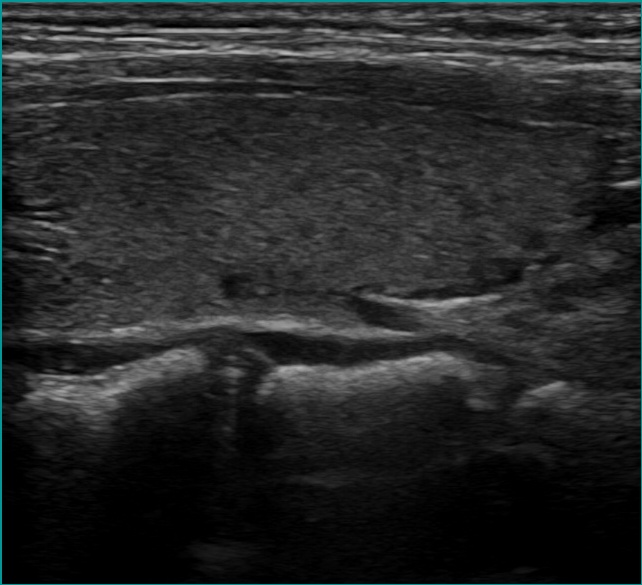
Thyroid ultrasound examination.
Image 1: B-mode, longitudinal.
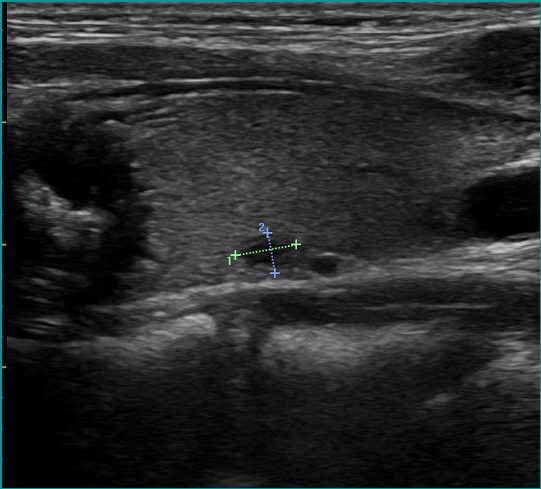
Image 2: B-mode, calipers placed.
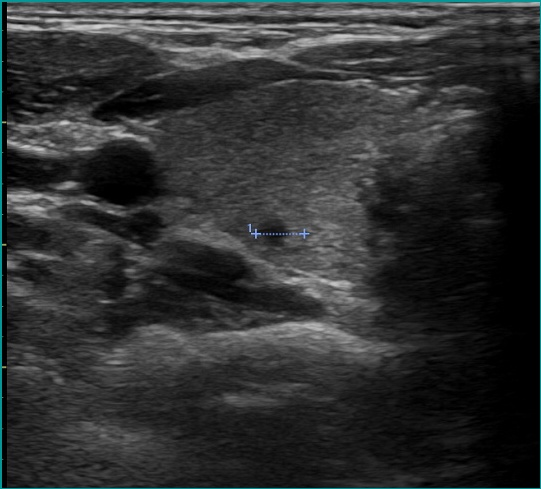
Image 3: B-mode, transverse, calipers placed.
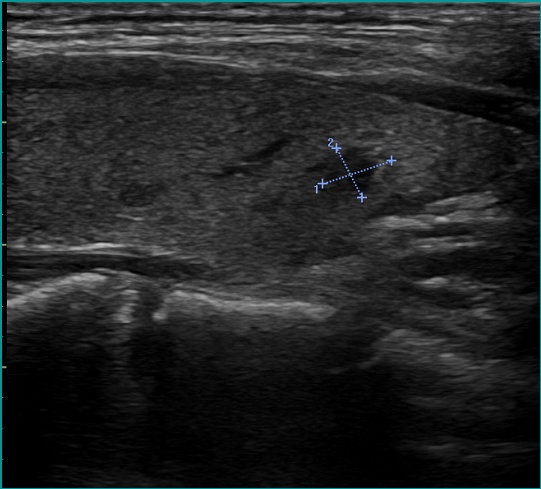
Image 4: B-mode, longitudinal, calipers placed.
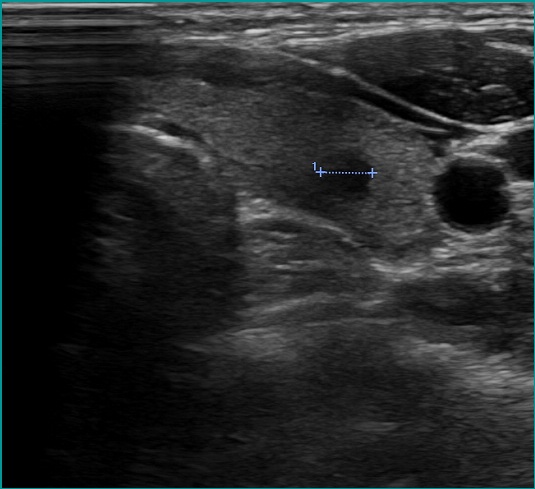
Image 5: B-mode, transverse, calipers placed.
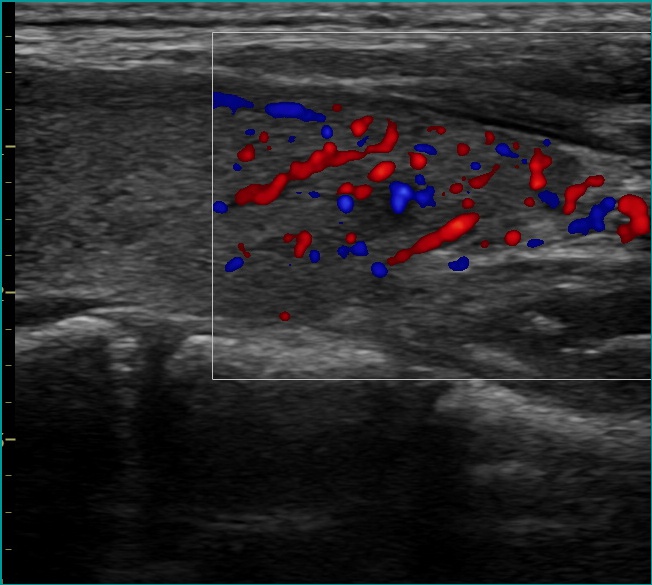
Image 6: Colour flow Doppler, longitudinal.
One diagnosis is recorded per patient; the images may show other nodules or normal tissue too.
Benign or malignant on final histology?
Malignant.